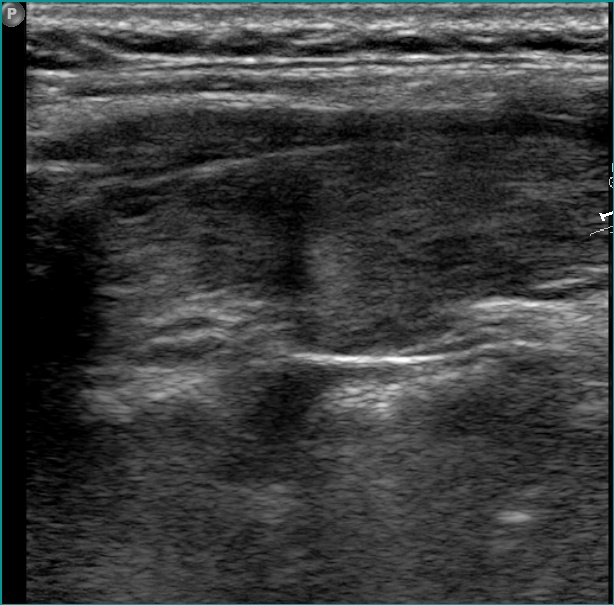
Ultrasound of the thyroid and neck.
Image 1: B-mode.
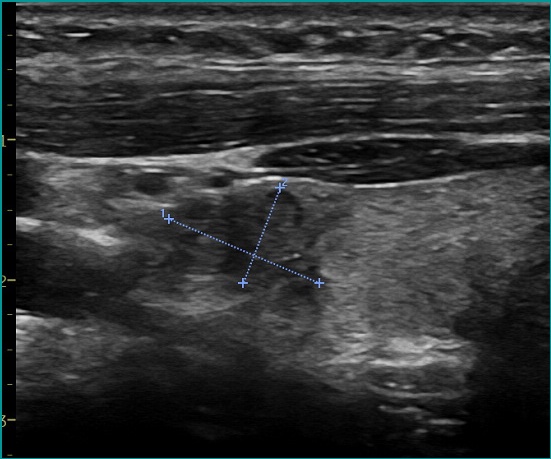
Image 2: B-mode, calipers placed.
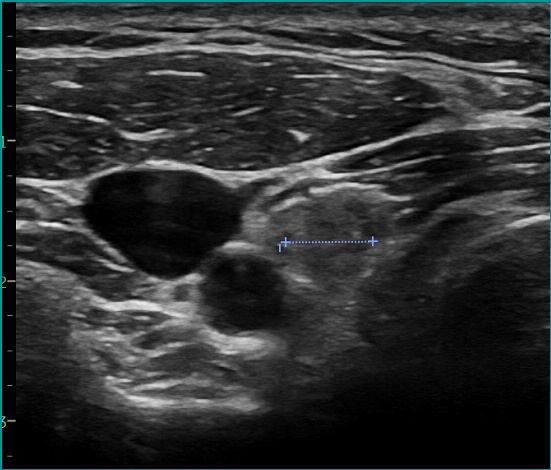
Image 3: B-mode, transverse, calipers placed.
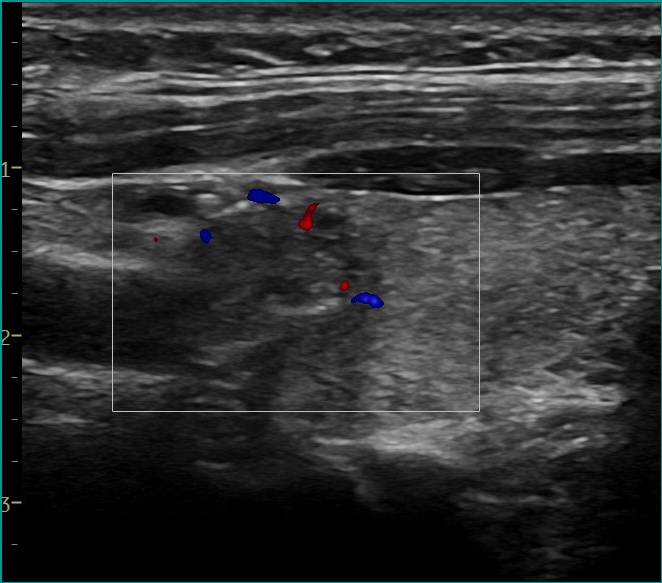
Image 4: Colour Doppler.
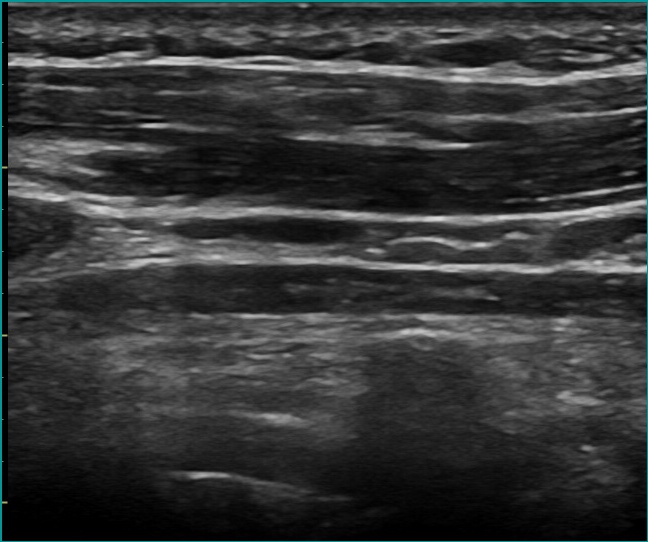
Image 5: B-mode.
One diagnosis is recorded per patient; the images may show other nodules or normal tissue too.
Postoperative pathology: malignant.